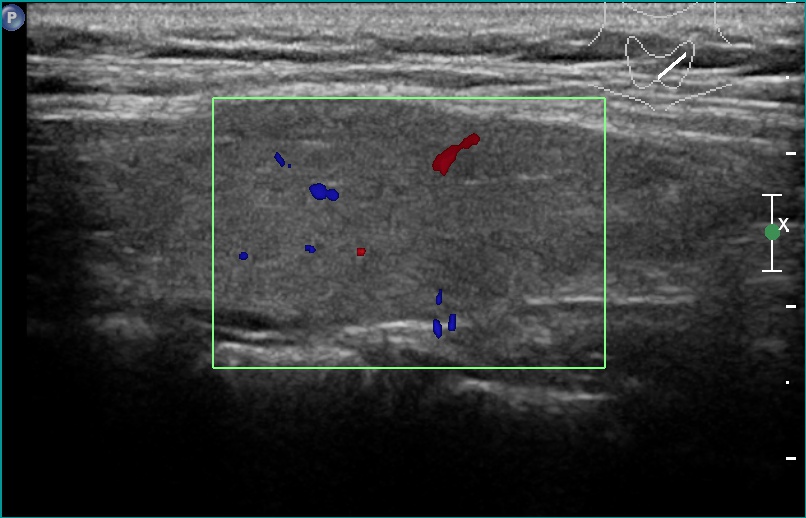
Thyroid ultrasound examination, with neck views.
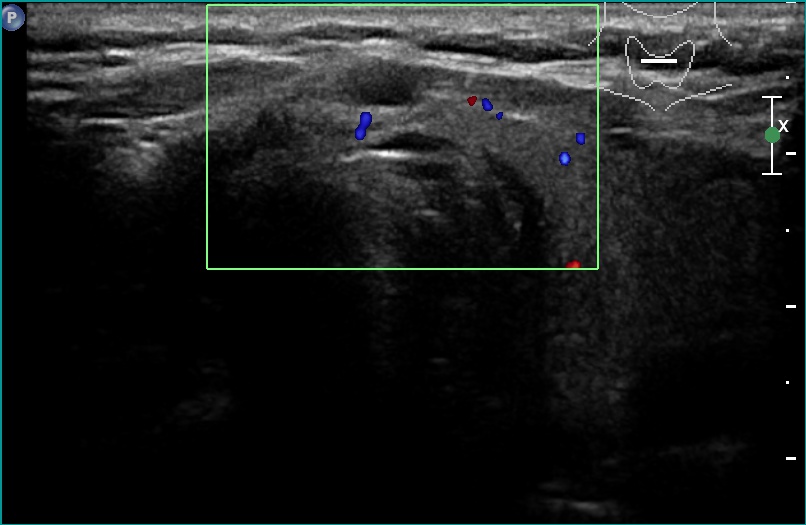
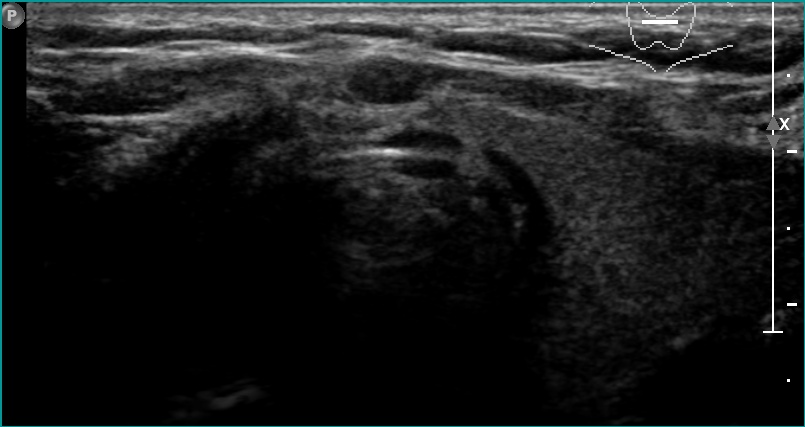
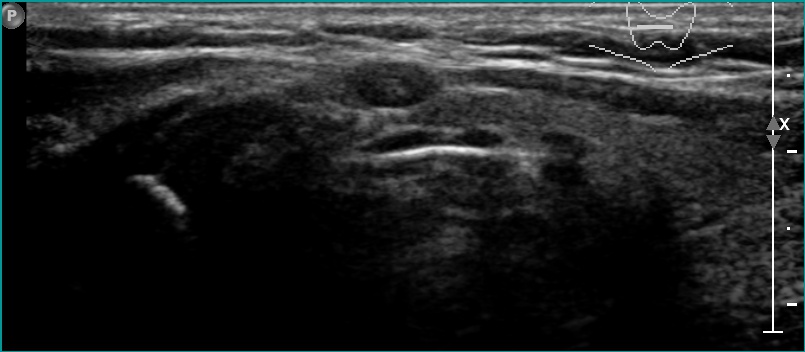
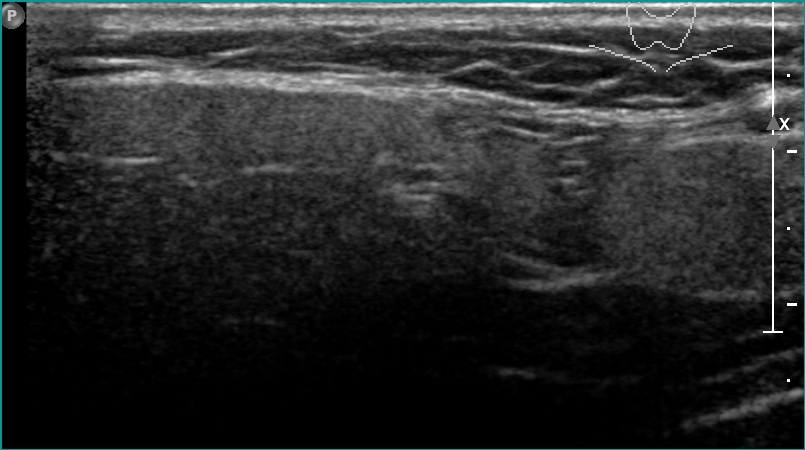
B-mode: images 3, 4 and 5. Colour Doppler: image 1. Doppler: image 2. Transverse: images 2 and 3. No calipers are shown.
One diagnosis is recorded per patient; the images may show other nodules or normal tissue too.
Postoperative pathology: malignant.